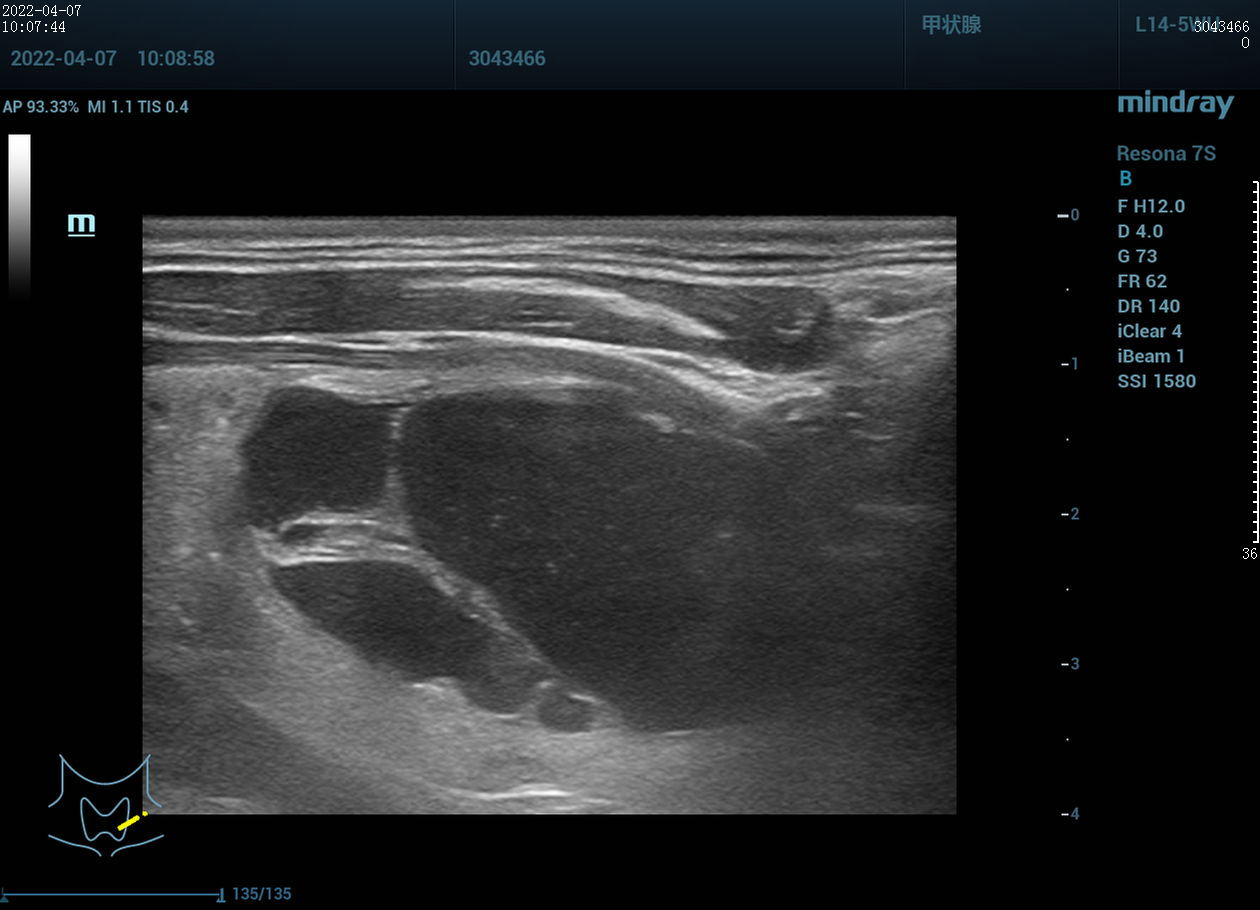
Thyroid ultrasound examination, with neck views.
Image 1: B-mode.
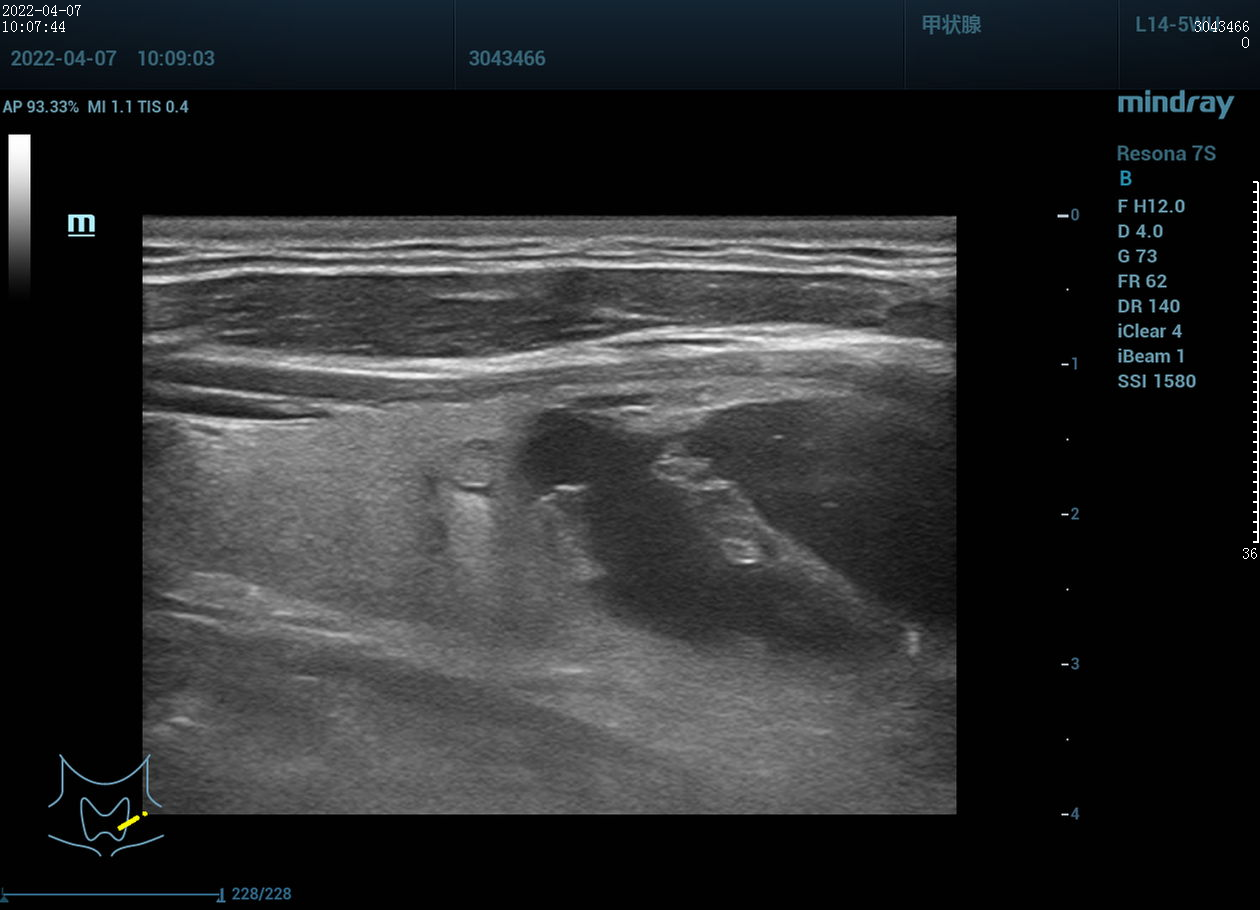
Image 2: B-mode.
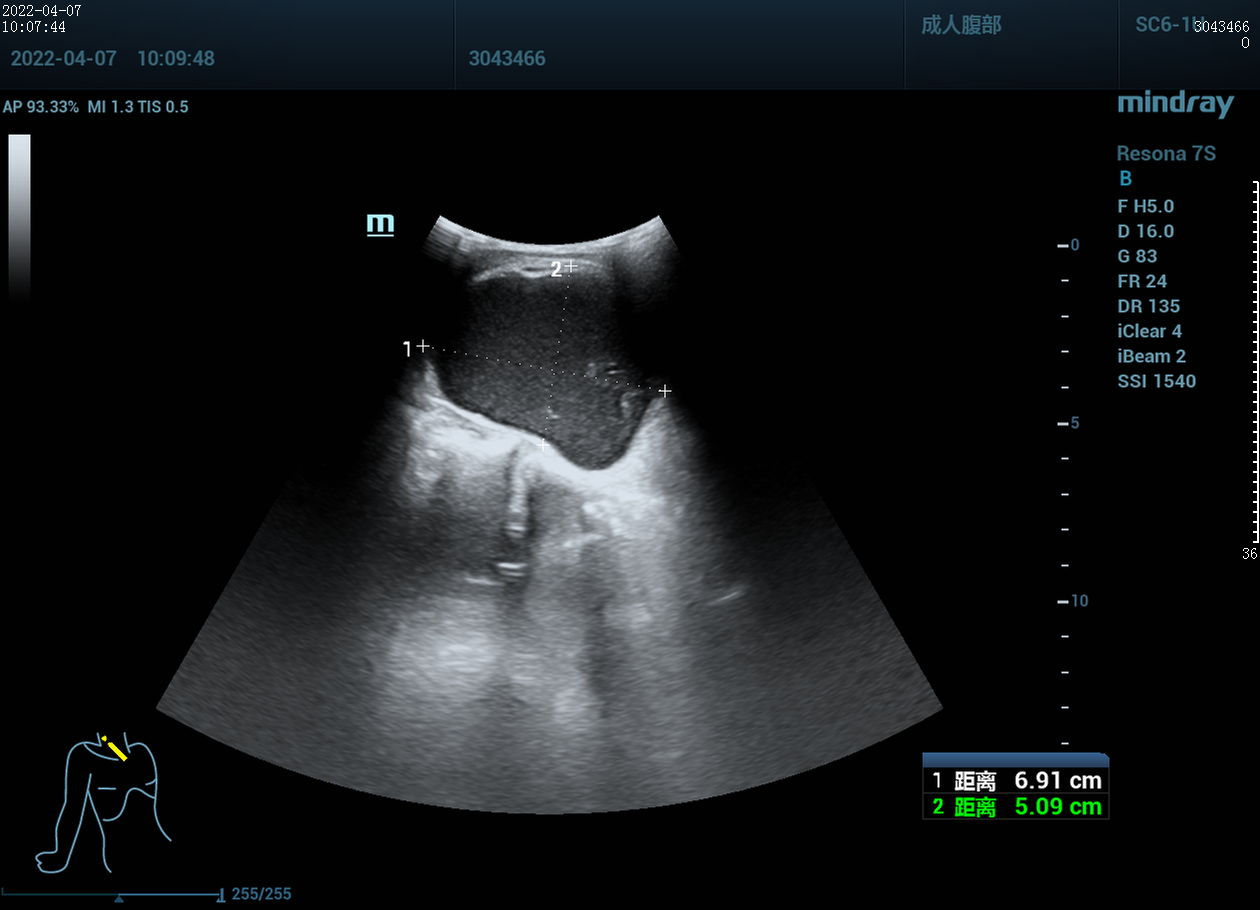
Image 3: B-mode, calipers placed.
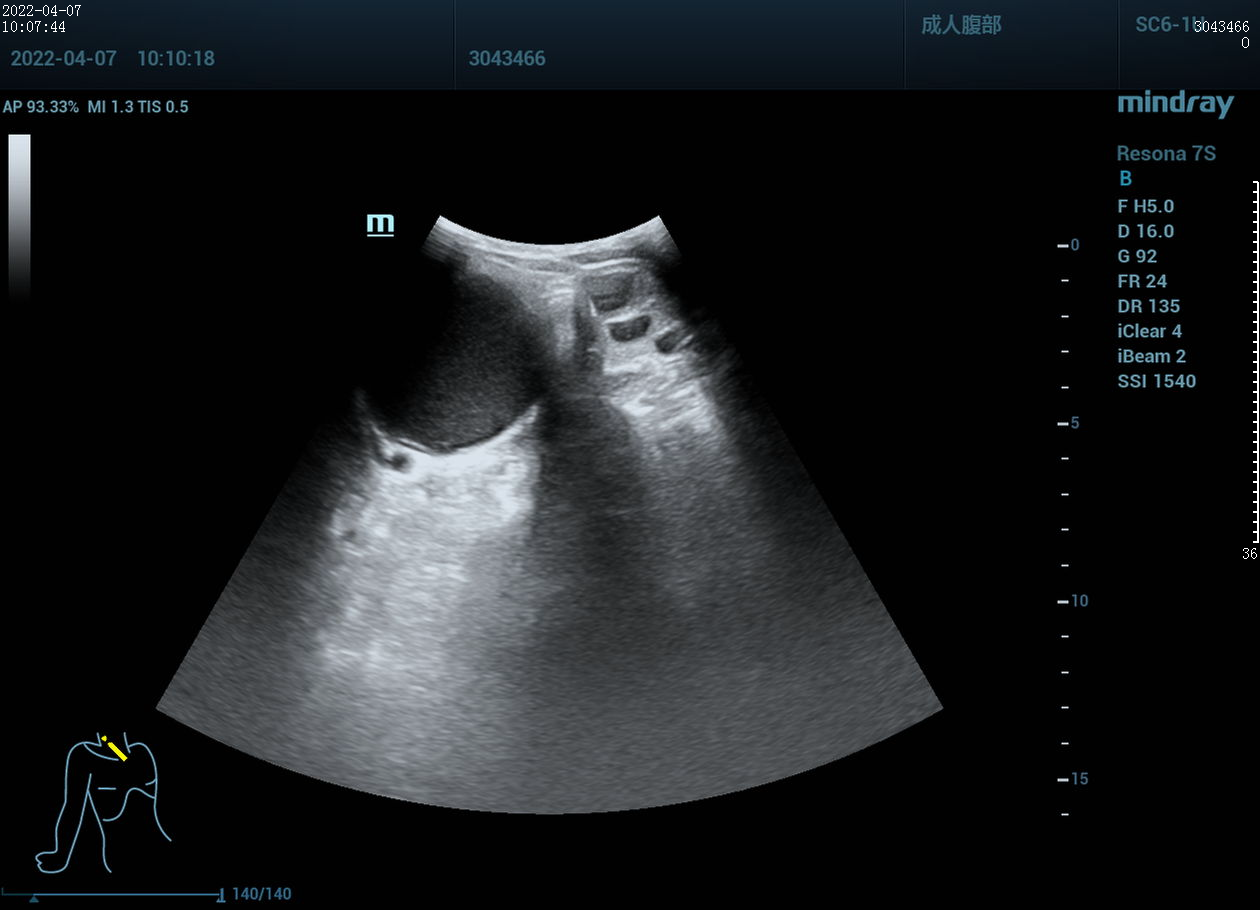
Image 4: B-mode.
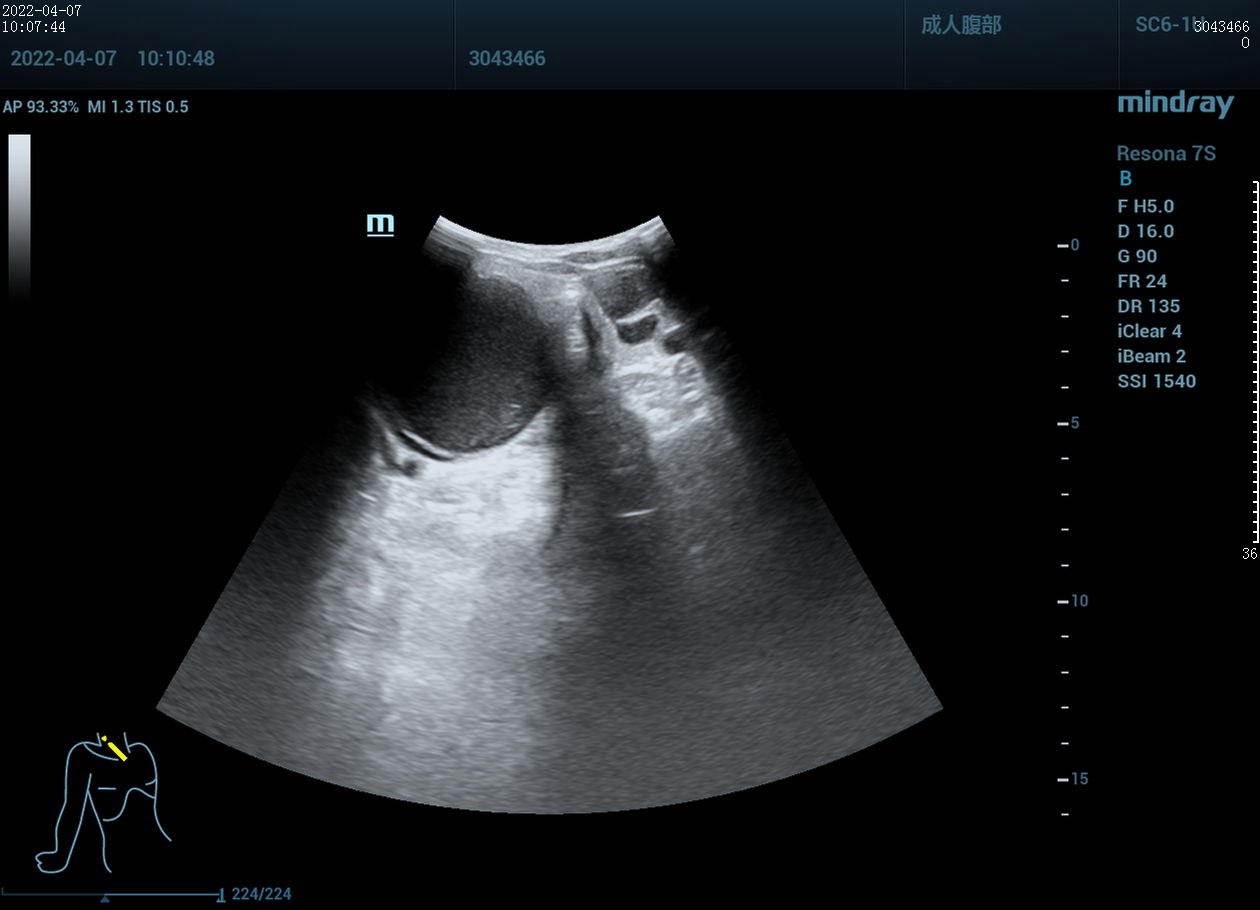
Image 5: B-mode.
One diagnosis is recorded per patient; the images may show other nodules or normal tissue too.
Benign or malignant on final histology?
Benign.